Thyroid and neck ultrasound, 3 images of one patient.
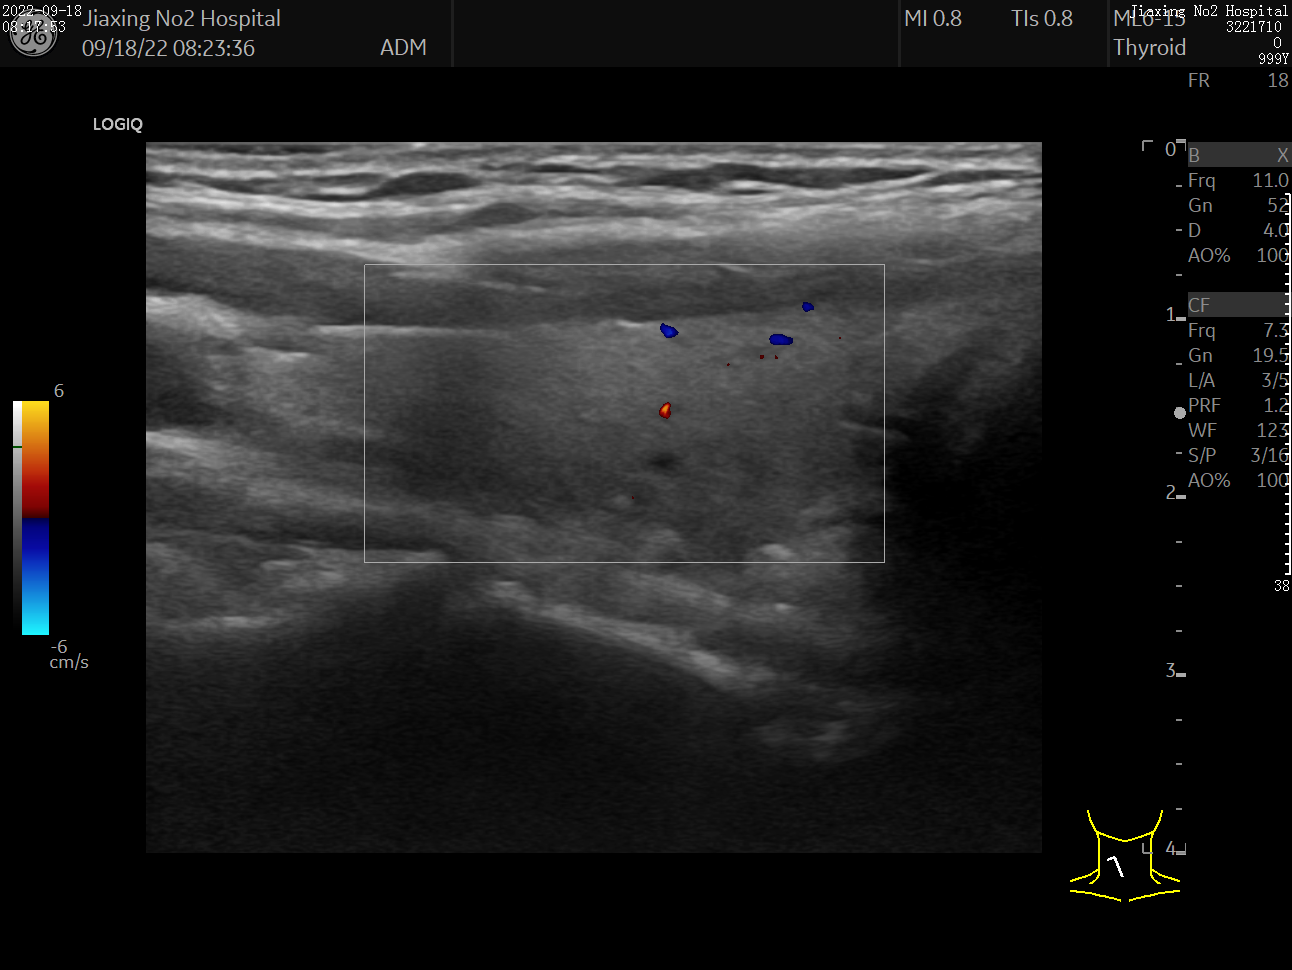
Image 1: Colour flow Doppler, longitudinal.
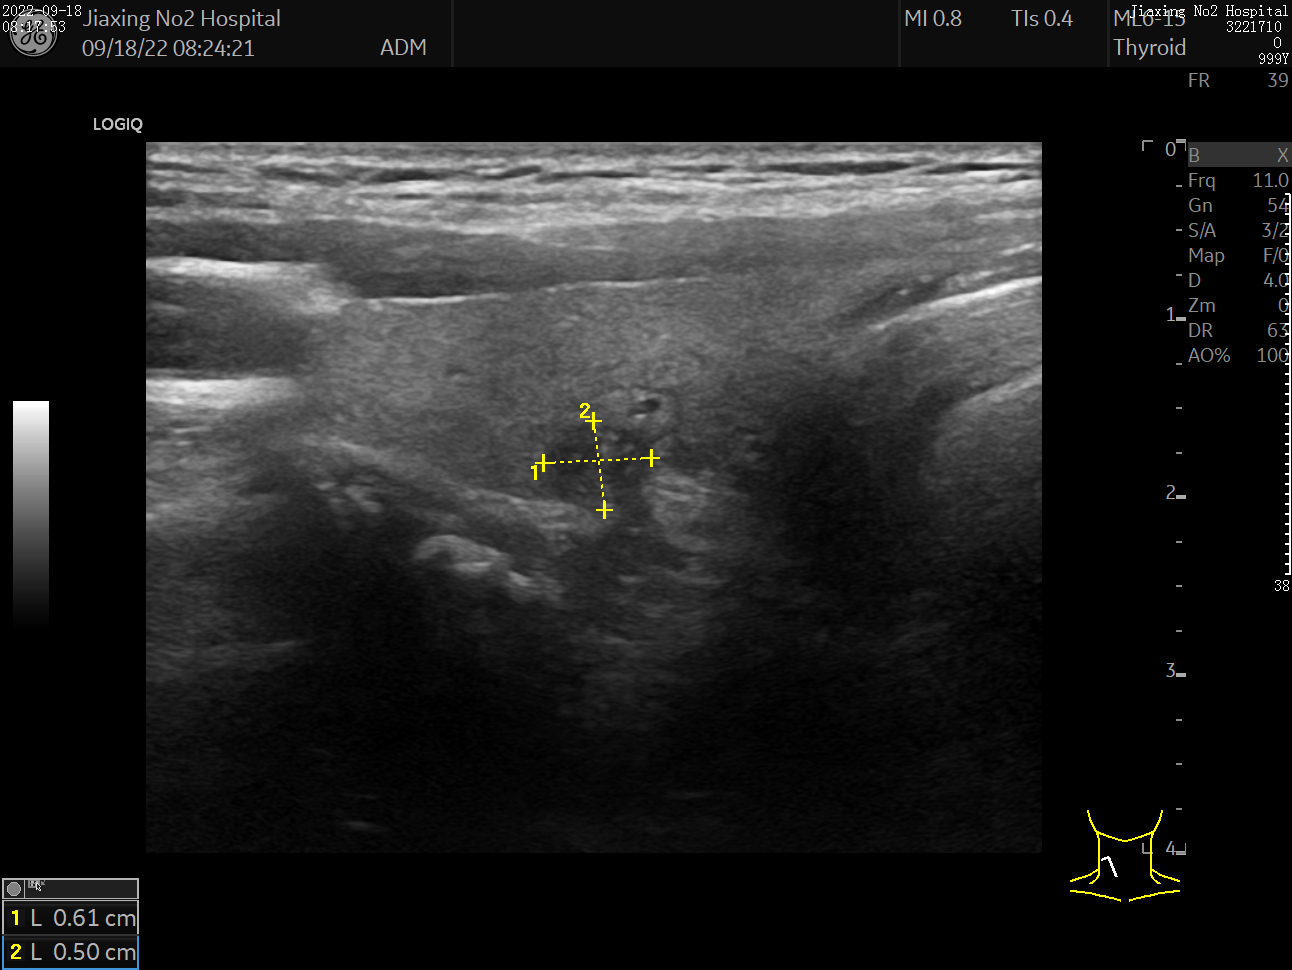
Image 2: Grey-scale, calipers placed.
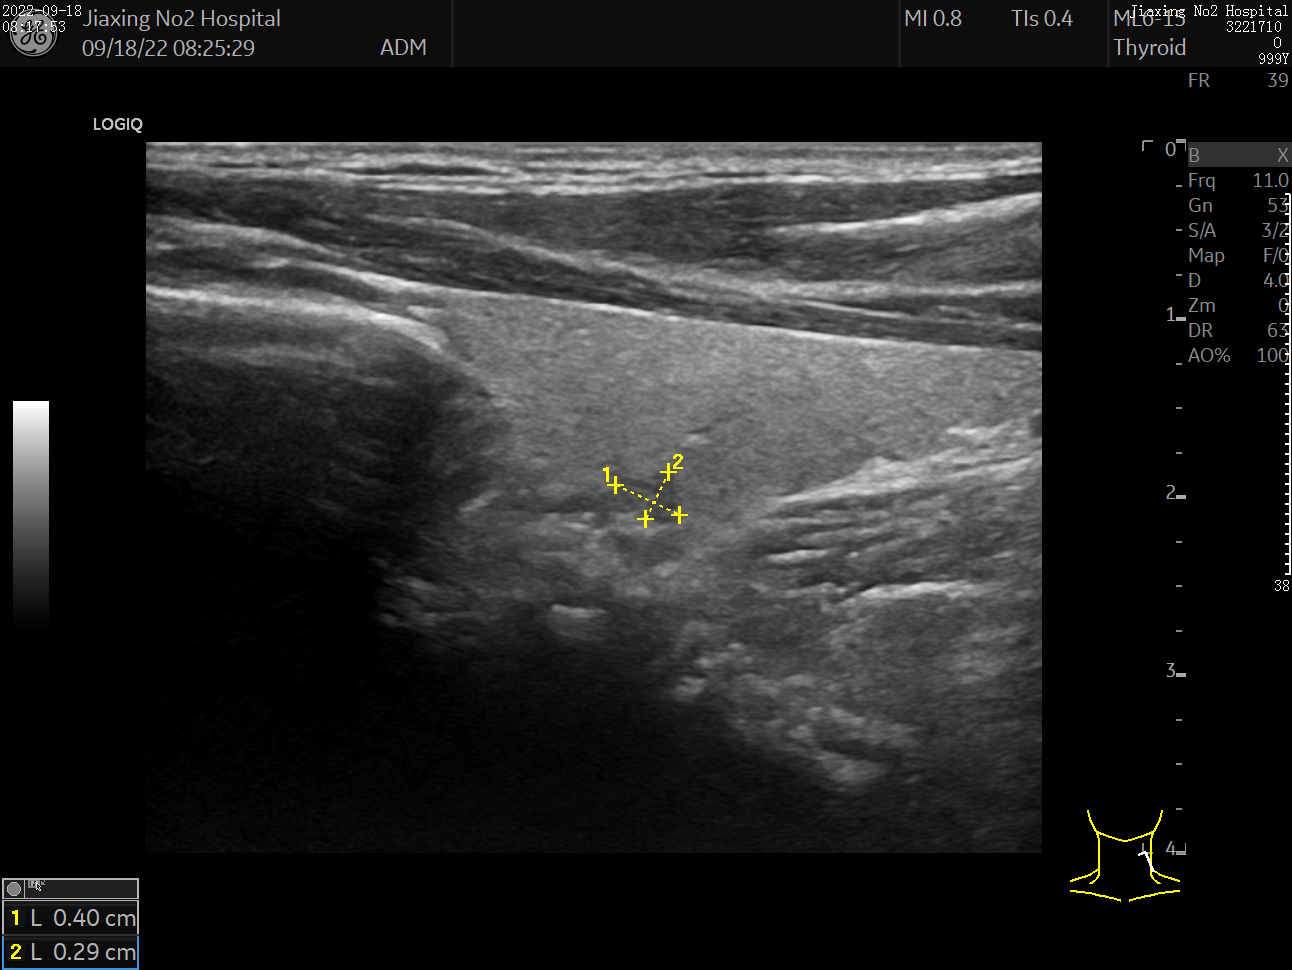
Image 3: Grey-scale, calipers placed.
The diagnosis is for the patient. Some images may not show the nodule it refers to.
Pathology outcome: benign.